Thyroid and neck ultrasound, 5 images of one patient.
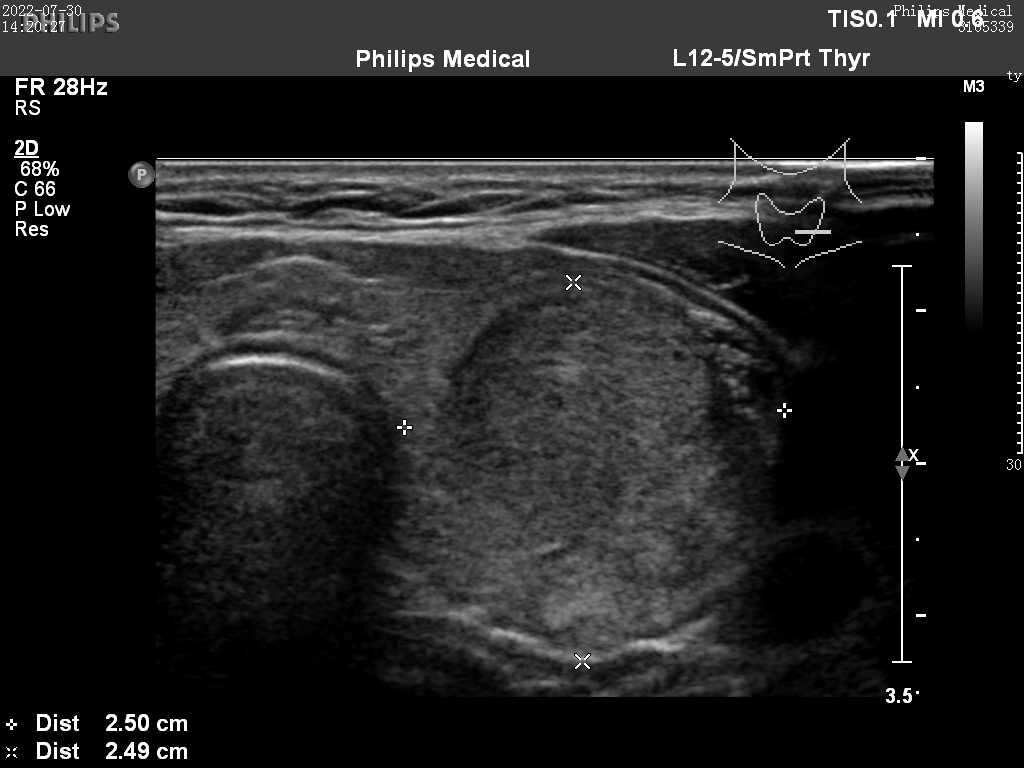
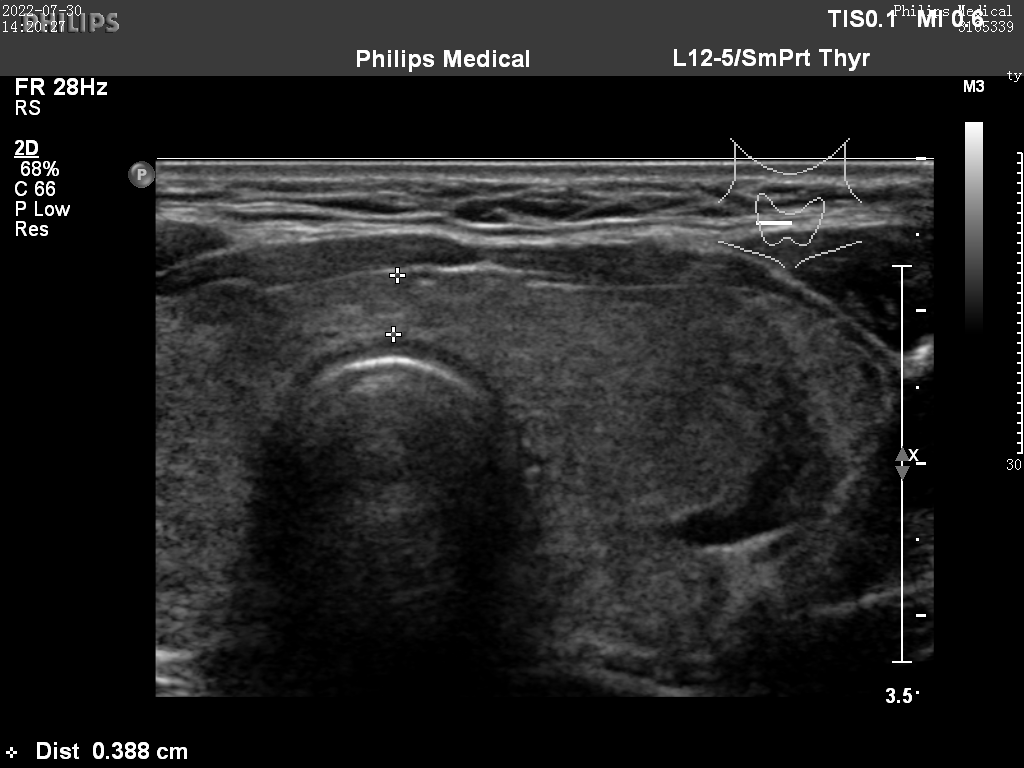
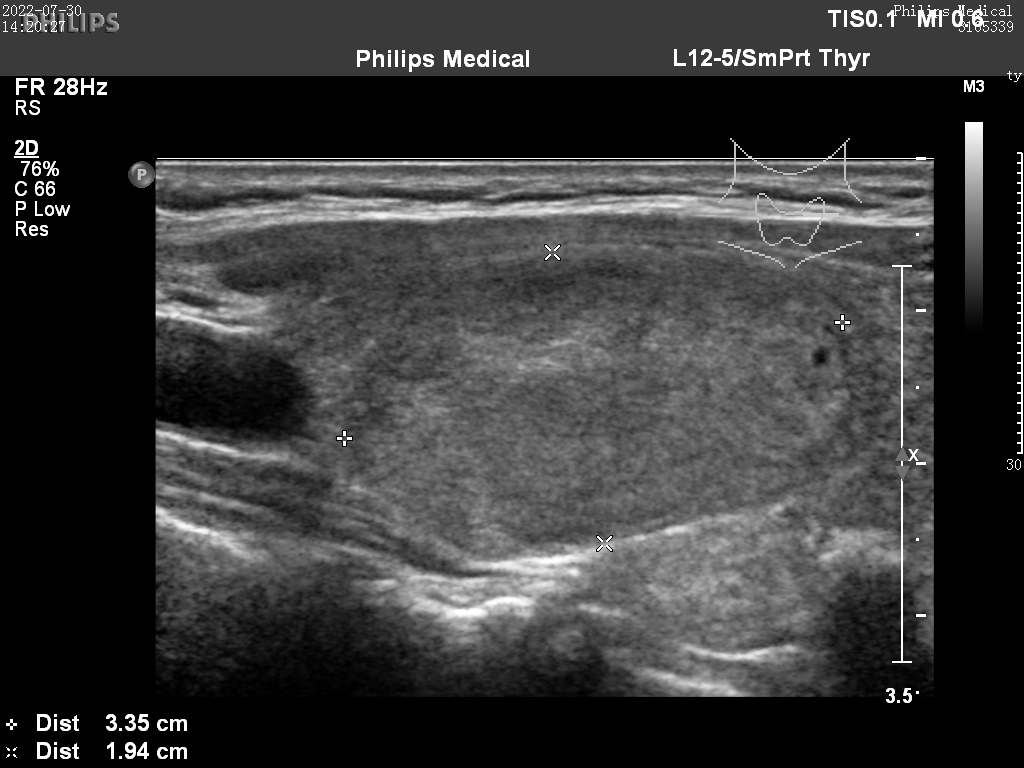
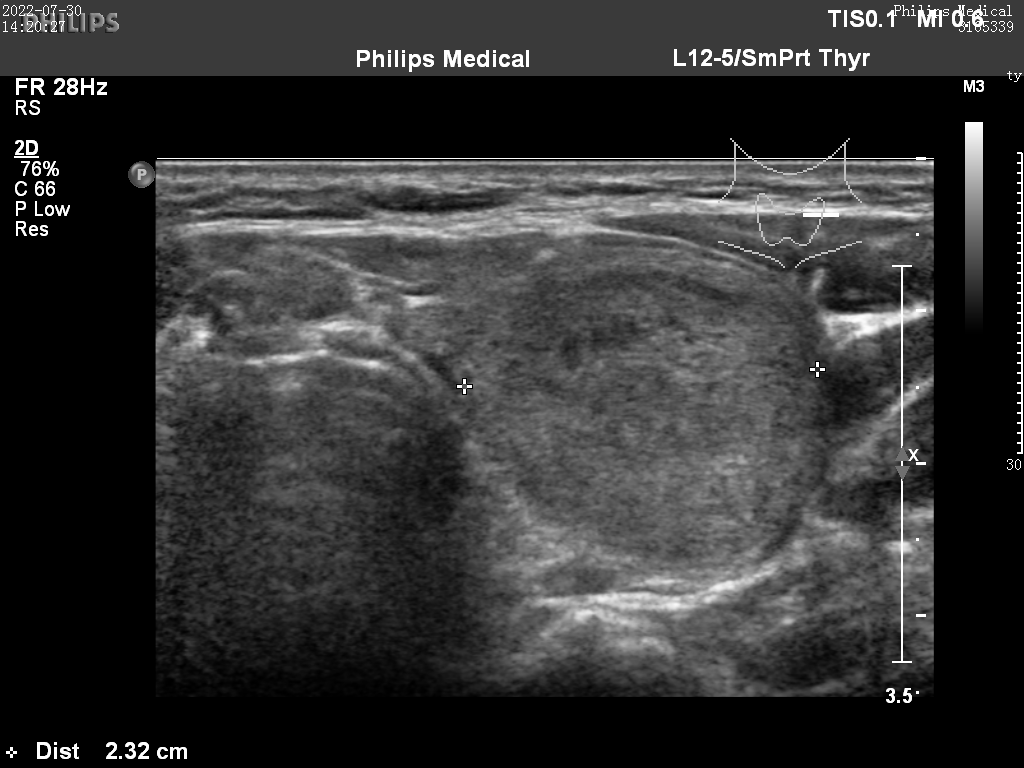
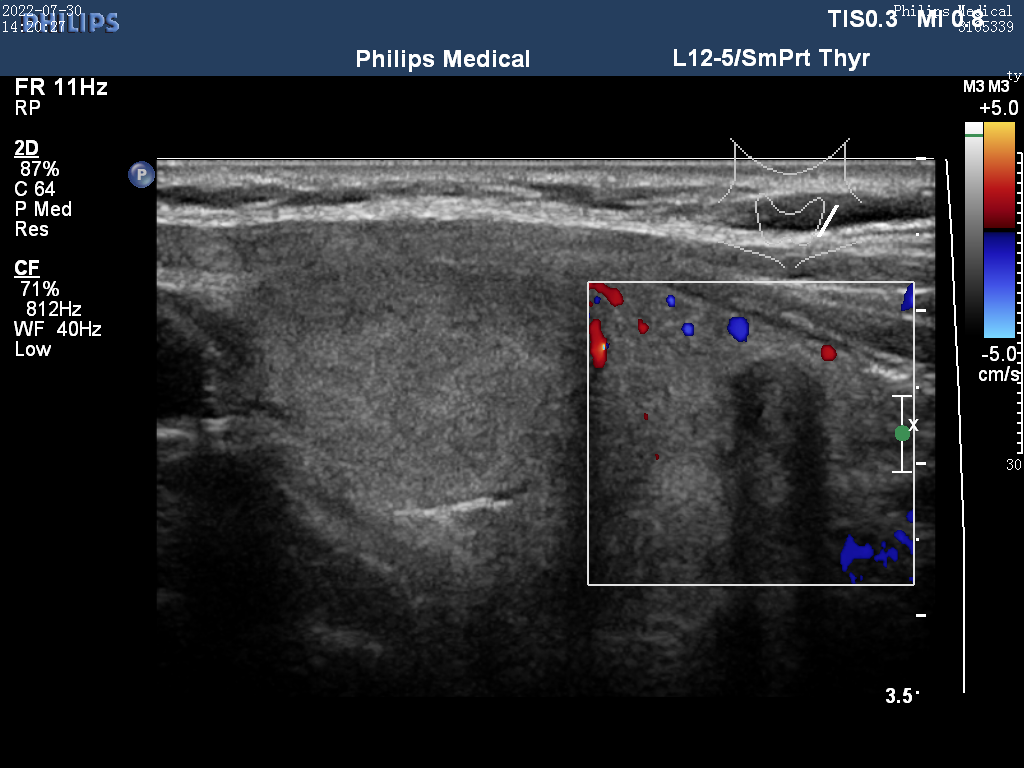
Grey-scale: images 1, 2, 3 and 4. Colour Doppler: image 5. Transverse: images 1, 2 and 4. Longitudinal: image 5. Calipers on images 1, 2, 3 and 4.
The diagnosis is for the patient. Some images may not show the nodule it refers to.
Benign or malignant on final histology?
Benign.